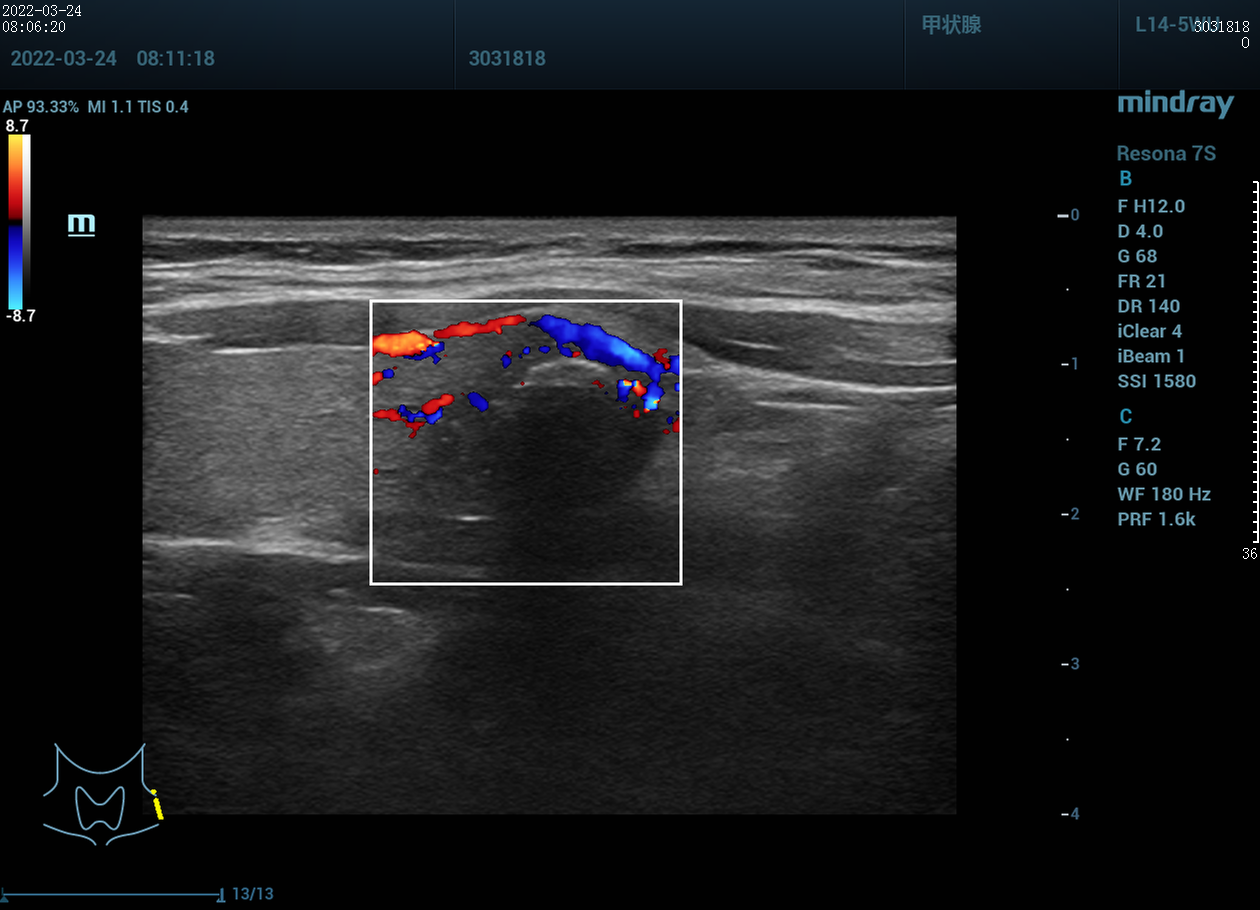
Neck ultrasound for thyroid disease.
Image 1: Colour flow Doppler.
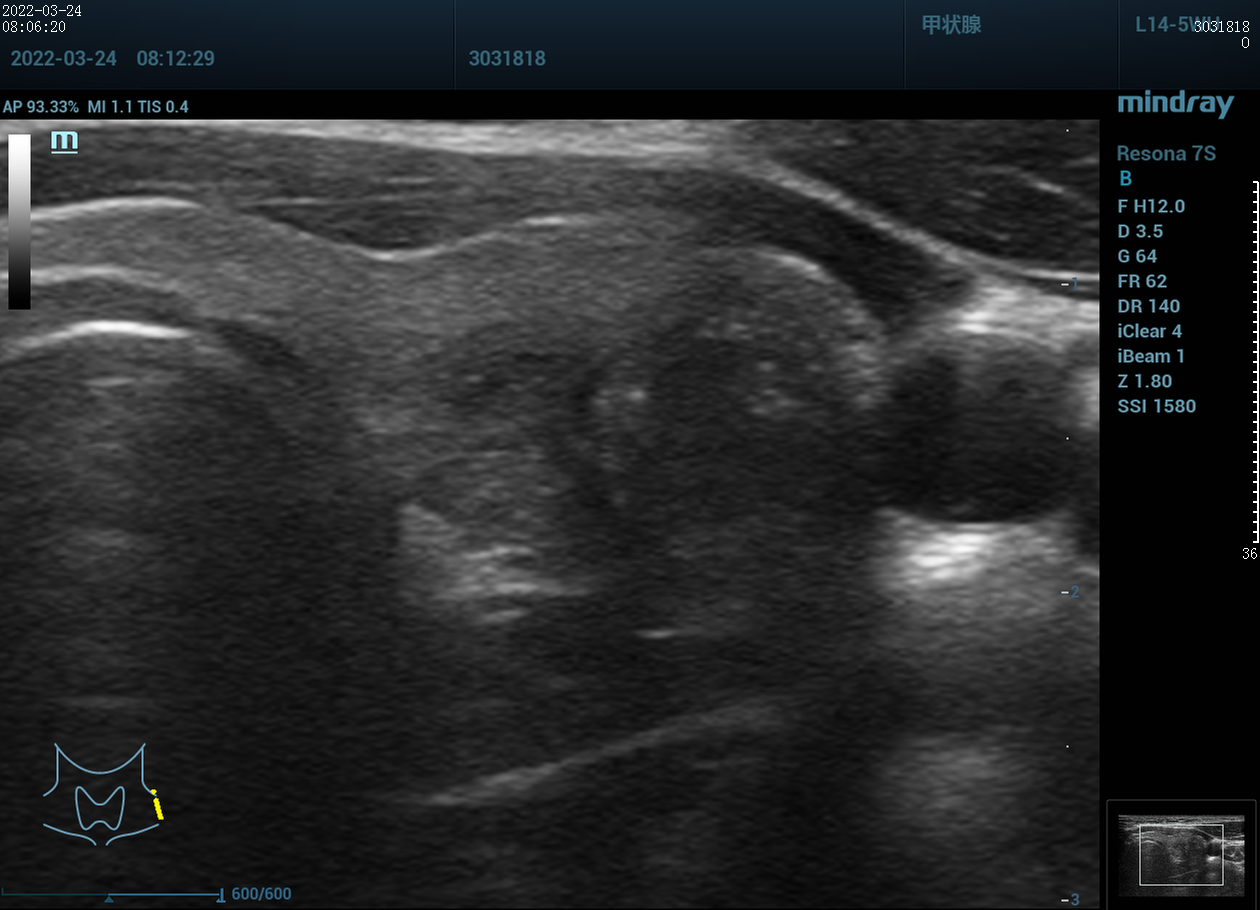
Image 2: B-mode.
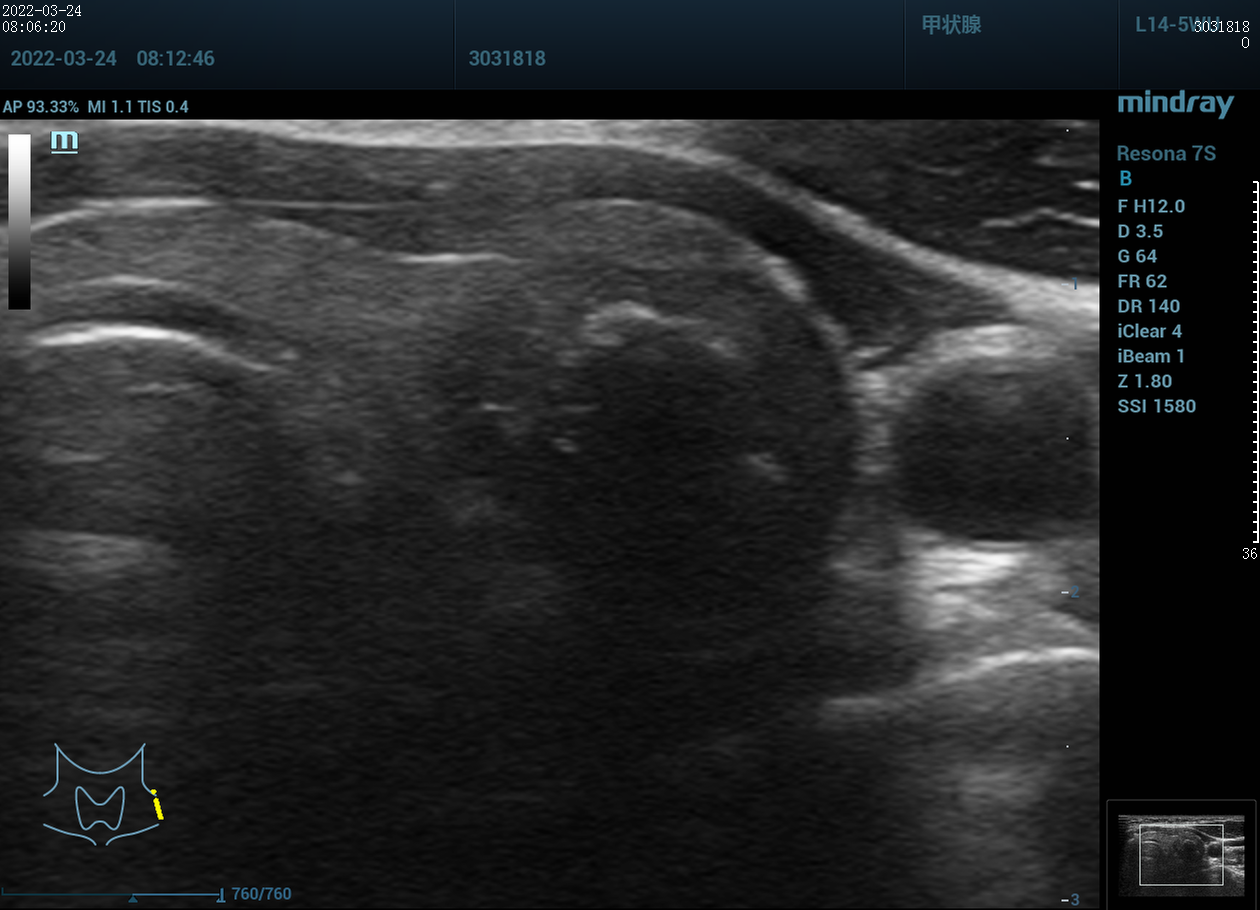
Image 3: B-mode.
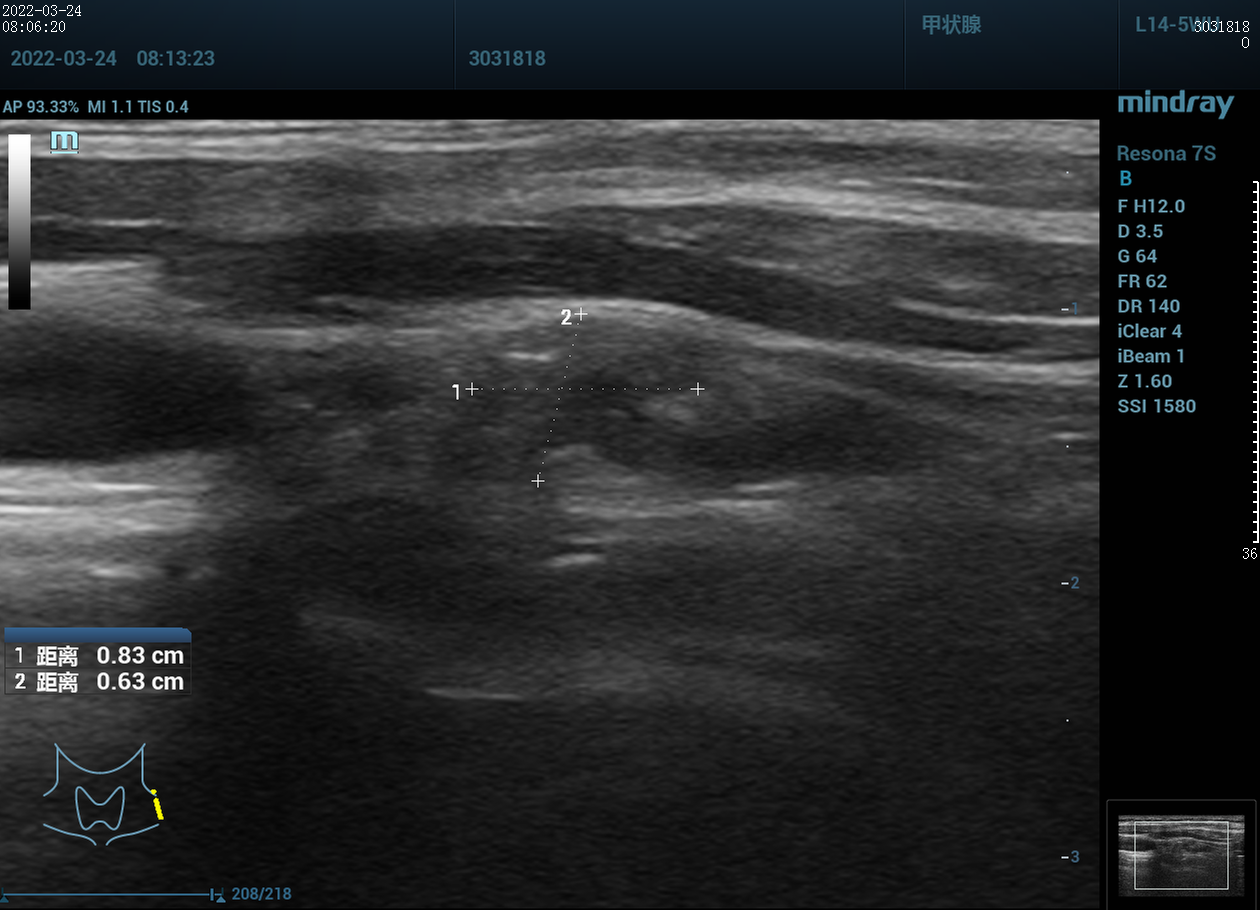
Image 4: B-mode, calipers placed.
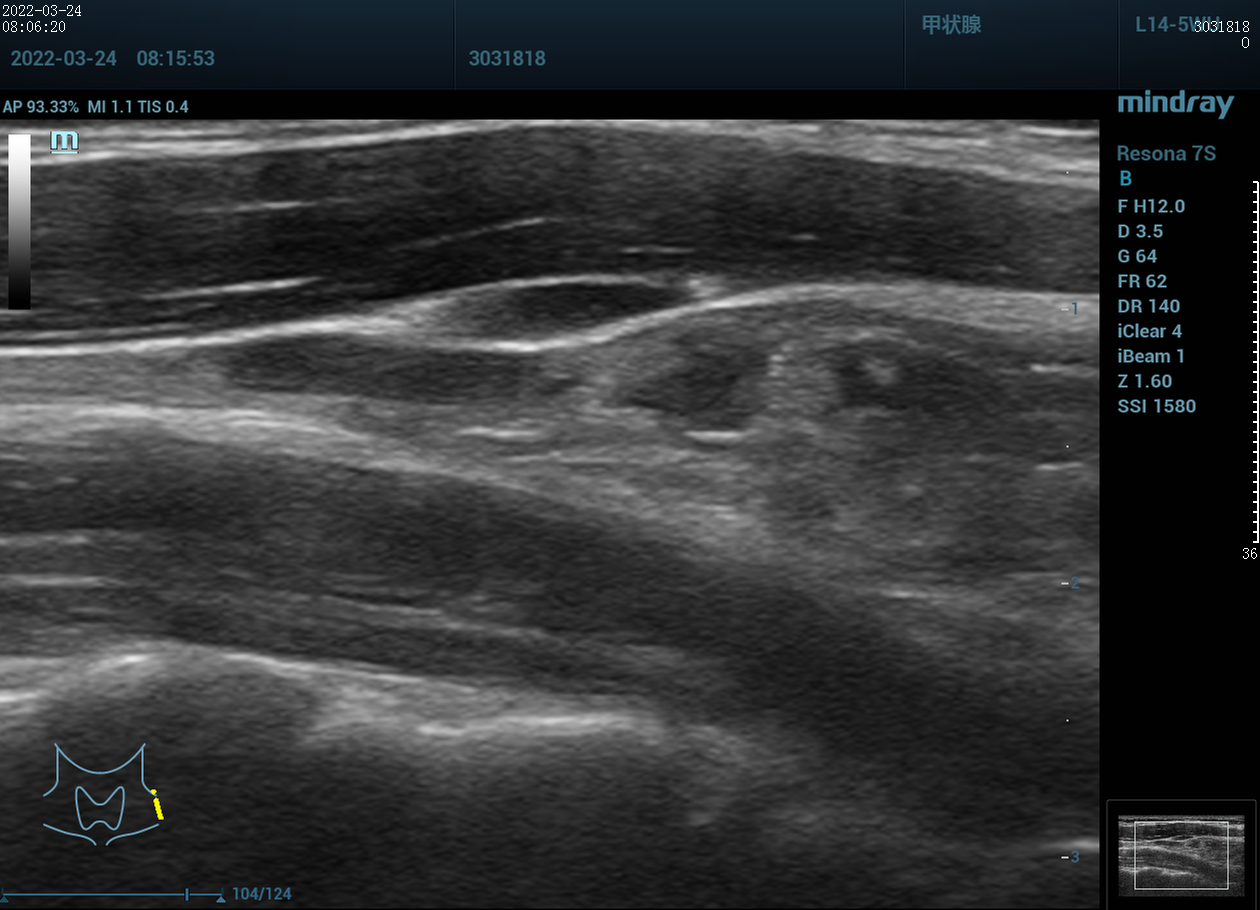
Image 5: B-mode.
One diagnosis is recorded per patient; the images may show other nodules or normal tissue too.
Pathology after thyroid surgery: malignant.